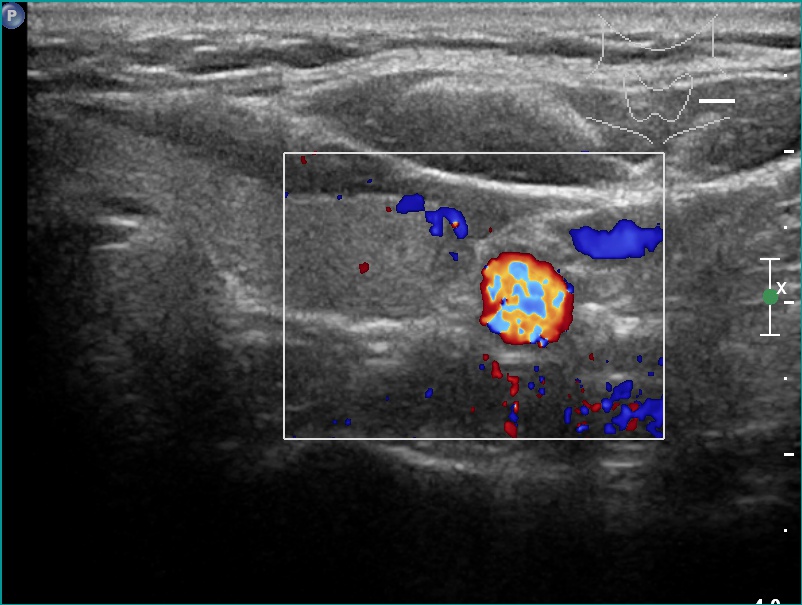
Ultrasound of the thyroid and neck.
Image 1: Colour flow Doppler.
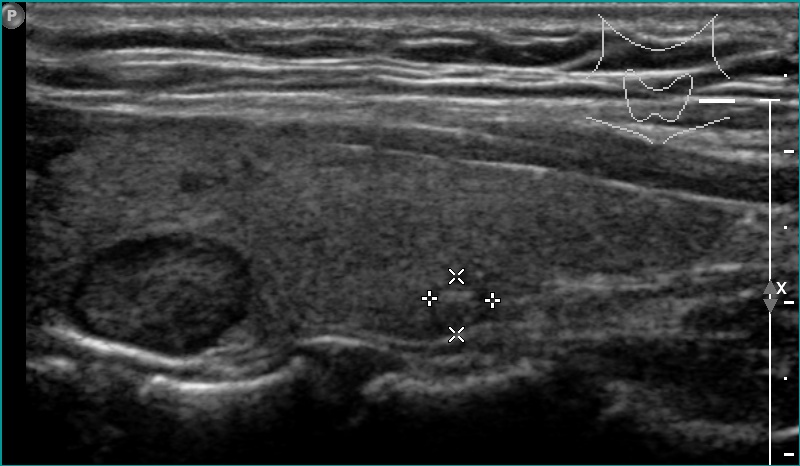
Image 2: Grey-scale, longitudinal, calipers placed.
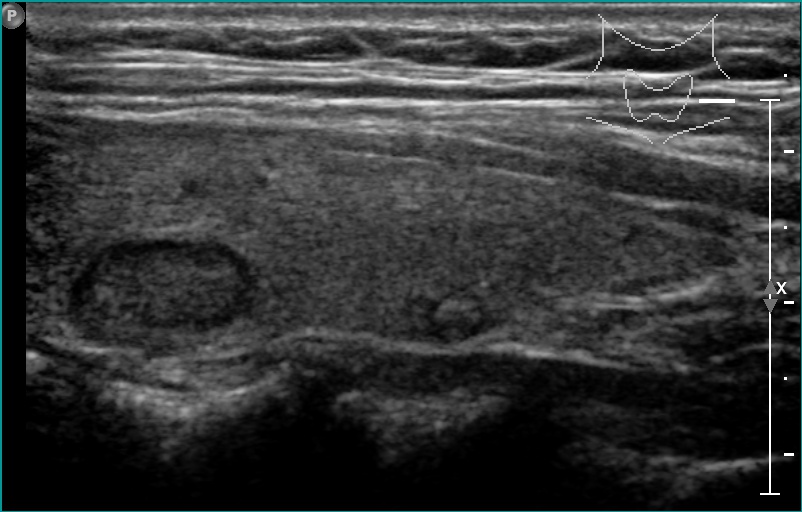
Image 3: Grey-scale.
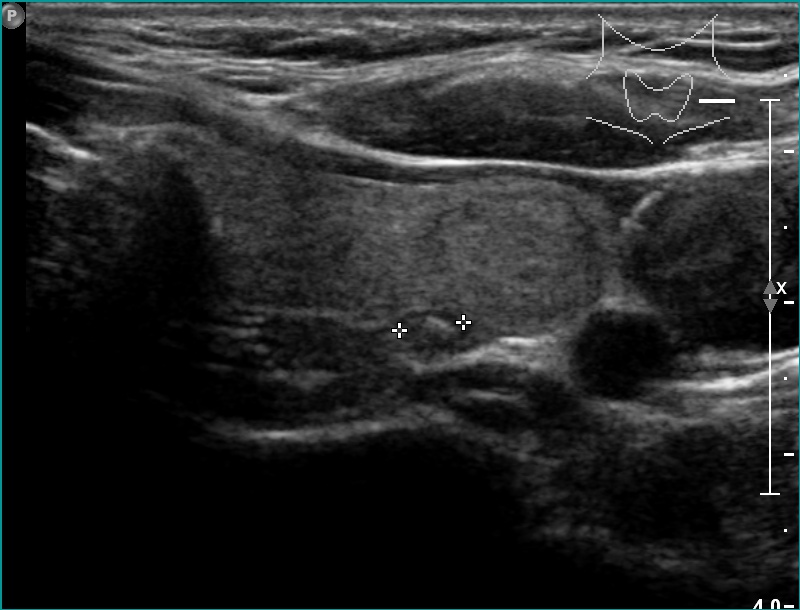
Image 4: Grey-scale, transverse, calipers placed.
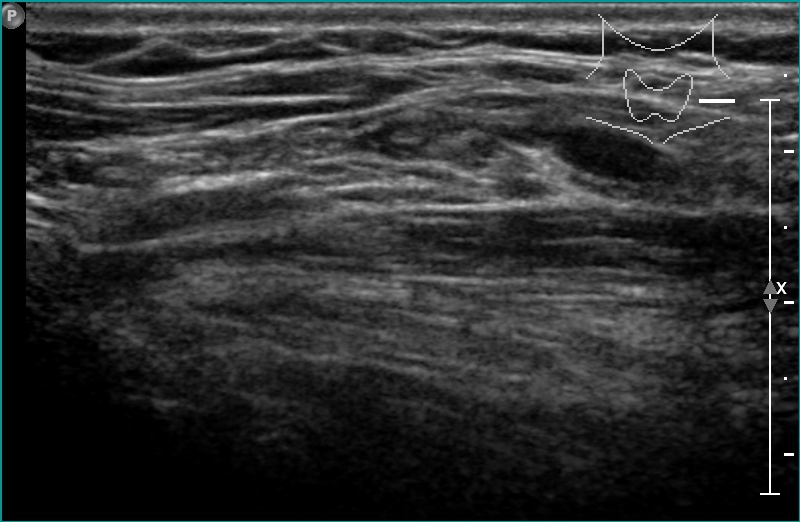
Image 5: Grey-scale.
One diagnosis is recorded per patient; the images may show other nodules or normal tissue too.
Postoperative pathology: malignant.